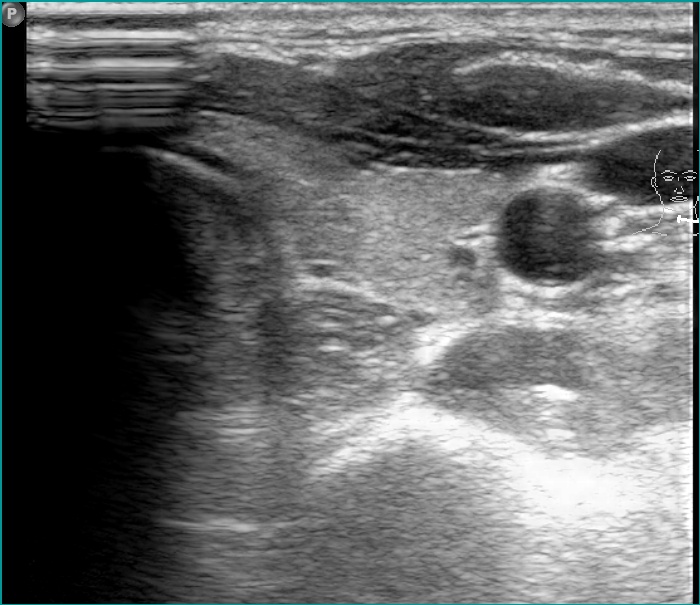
Ultrasound of the thyroid gland.
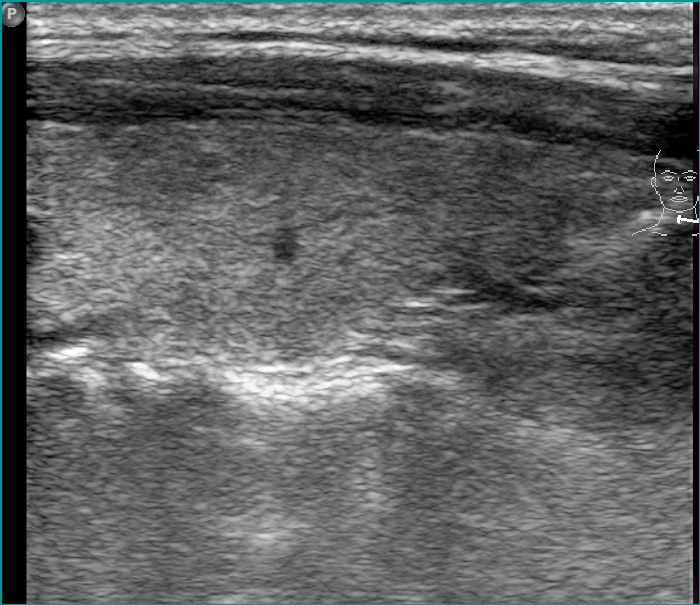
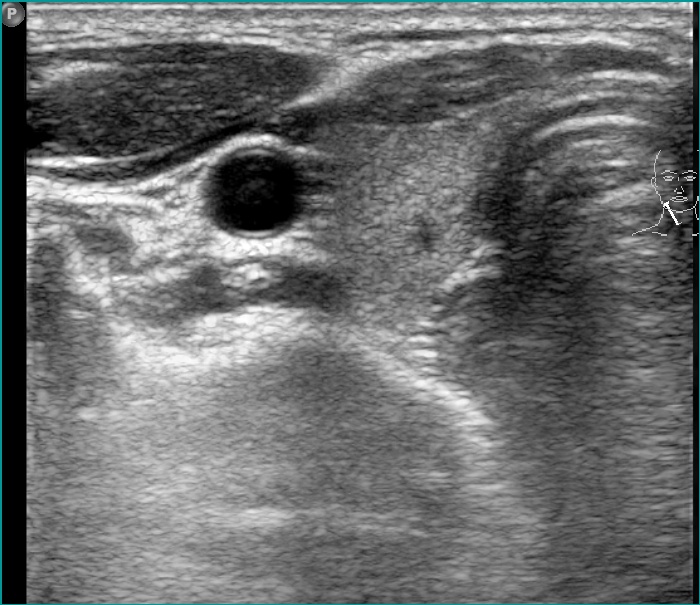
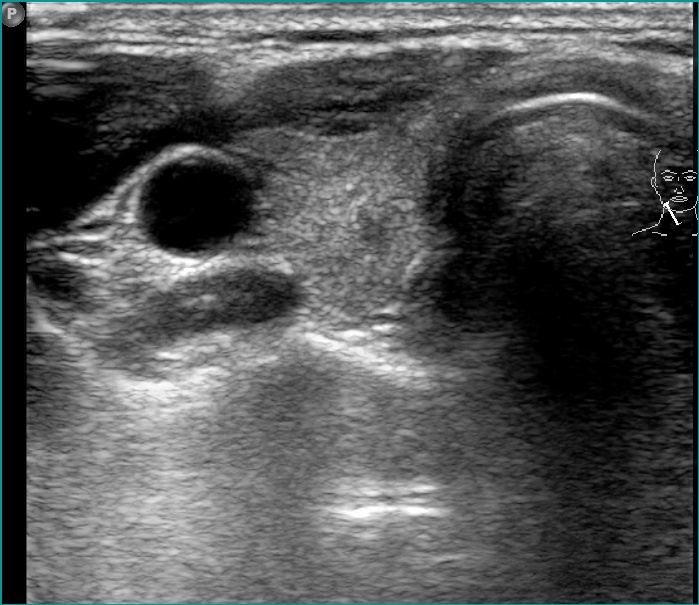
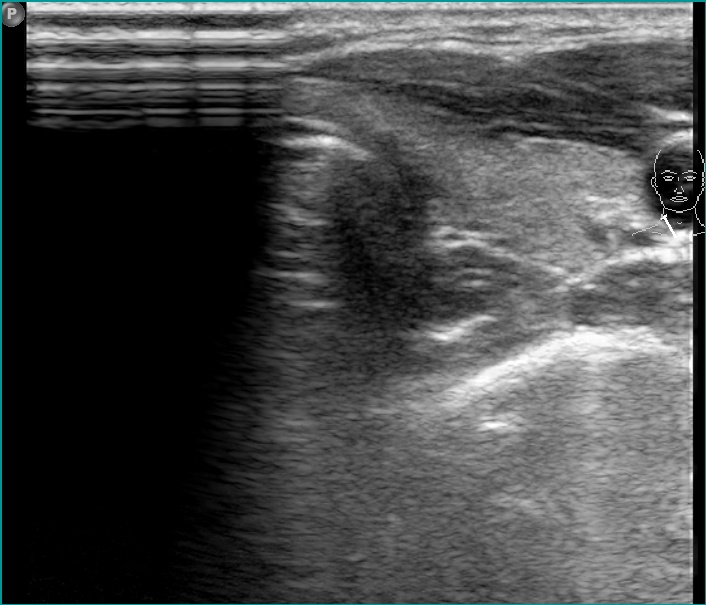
B-mode: all images. Transverse: images 1, 3 and 5. No calipers are shown.
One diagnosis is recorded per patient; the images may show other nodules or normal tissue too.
The patient had thyroid surgery, and histology showed a malignant tumour.